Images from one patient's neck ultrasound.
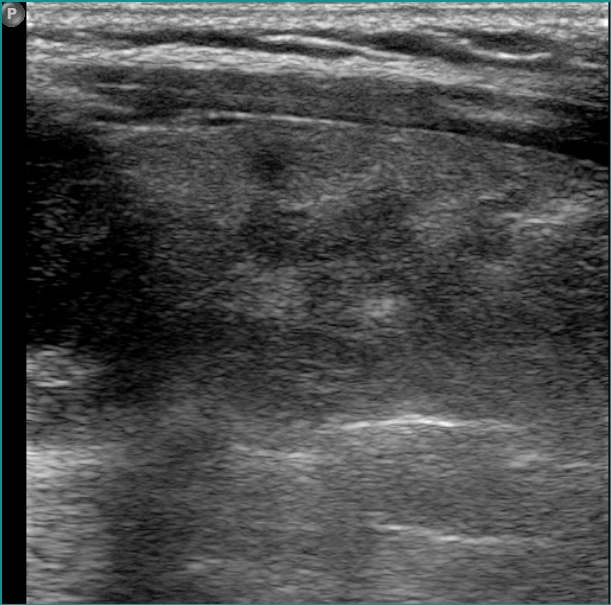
Image 1: Grey-scale, longitudinal.
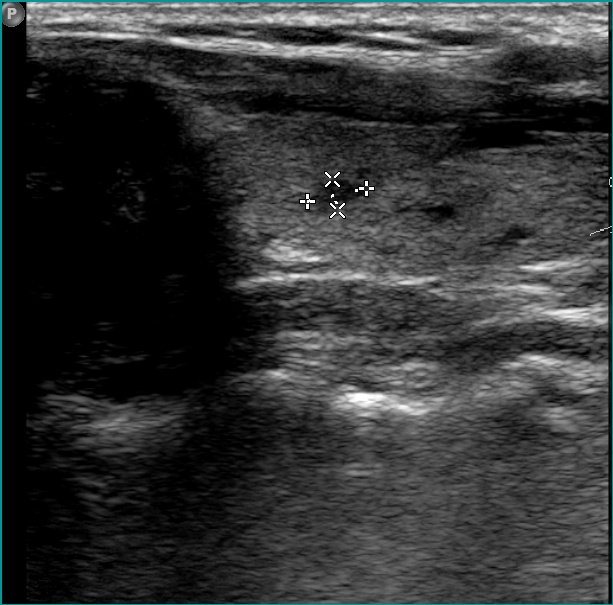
Image 2: Grey-scale, with calipers.
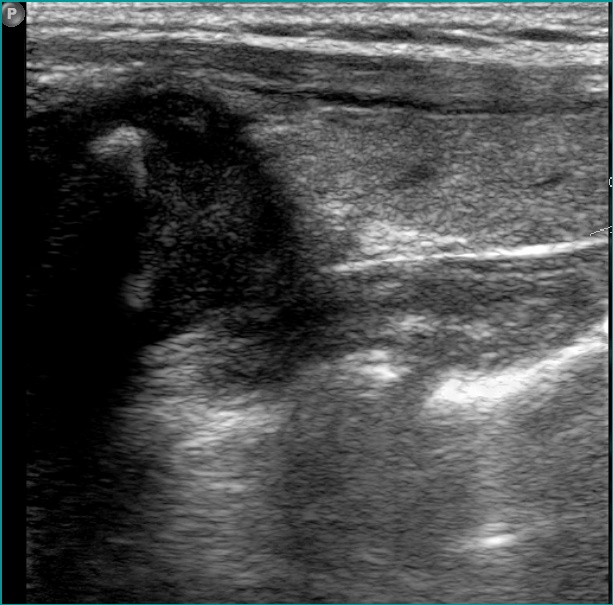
Image 3: Grey-scale.
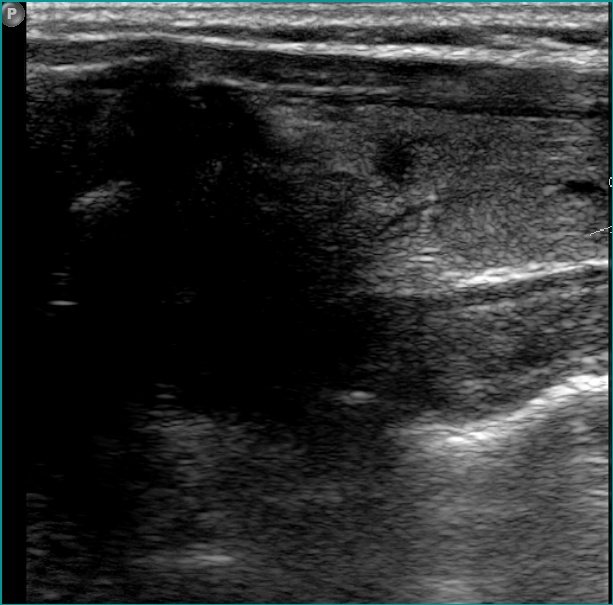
Image 4: Grey-scale.
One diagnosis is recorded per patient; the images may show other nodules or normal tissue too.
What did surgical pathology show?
The patient had thyroid surgery, and histology showed benign disease.